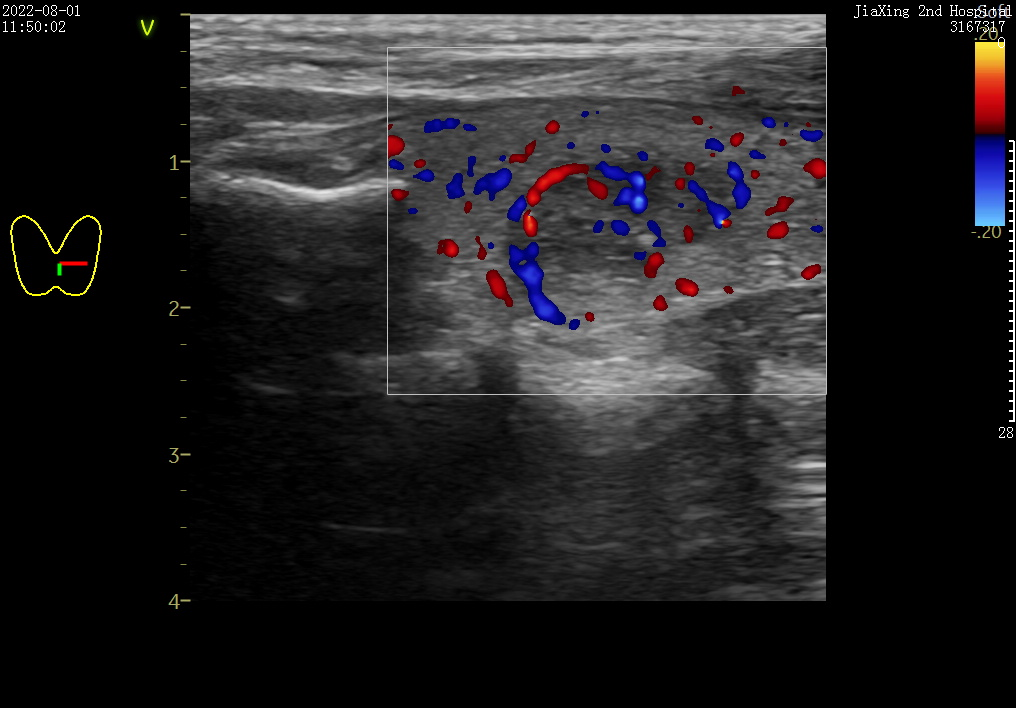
Neck ultrasound for thyroid disease.
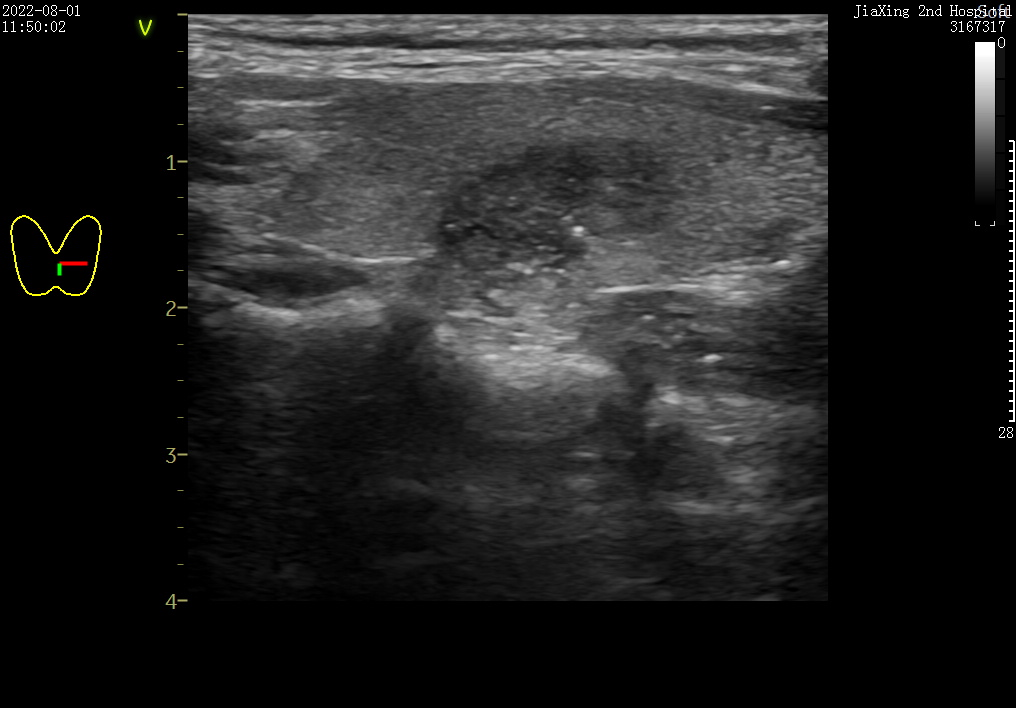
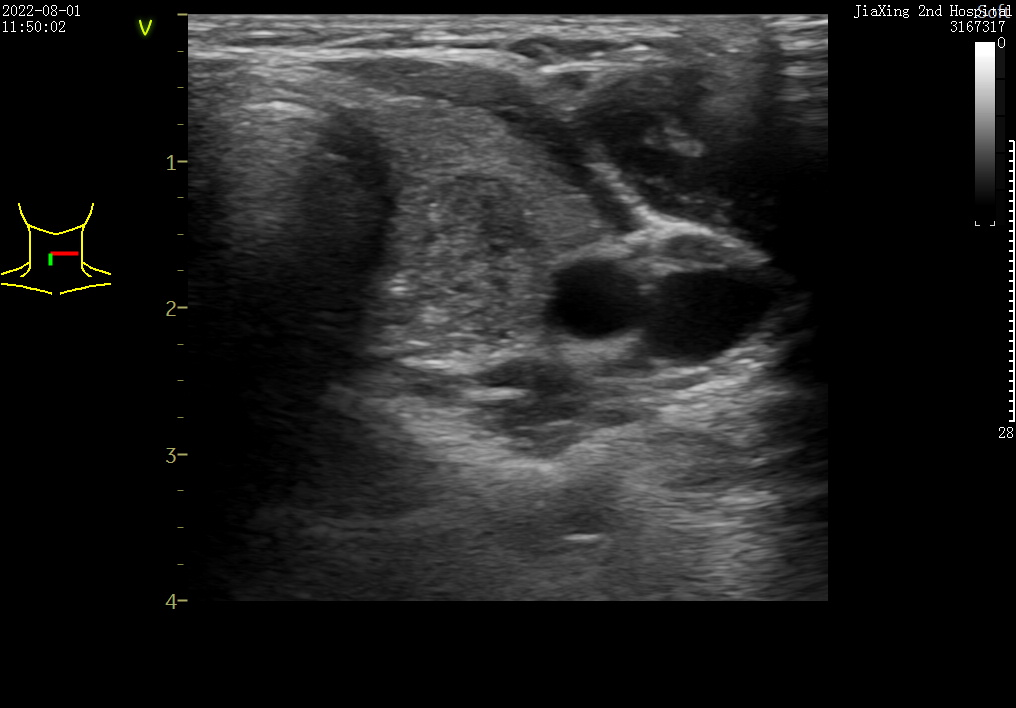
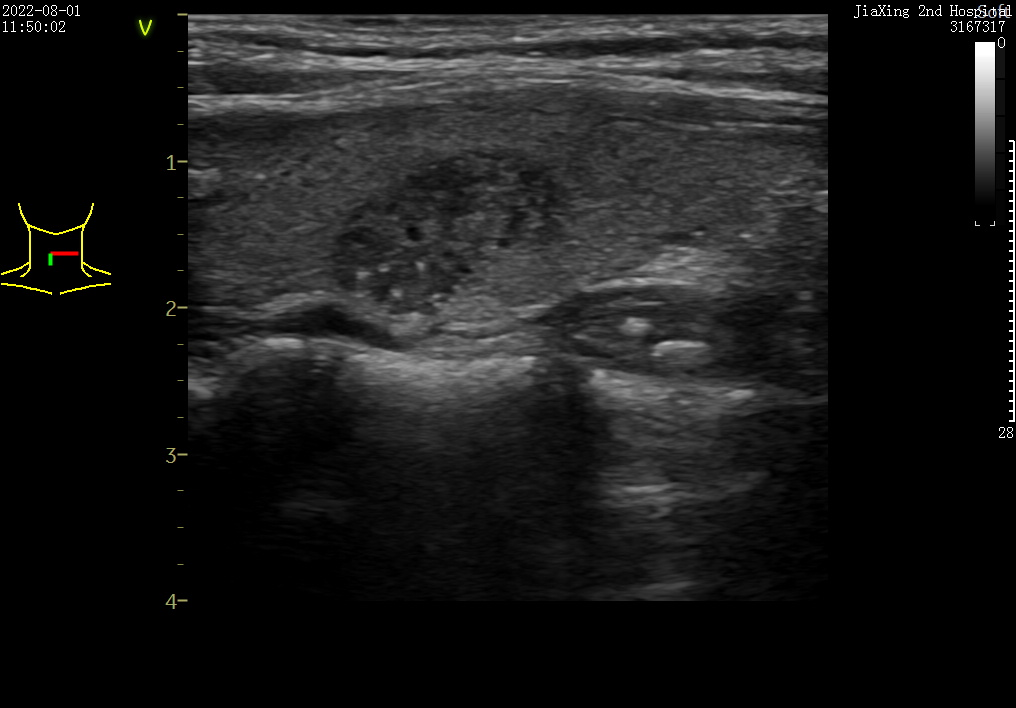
Grey-scale: images 2, 3 and 4. Colour Doppler: image 1. Transverse: image 4. No calipers are shown.
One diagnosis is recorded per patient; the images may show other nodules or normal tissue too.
Pathology after thyroid surgery: malignant.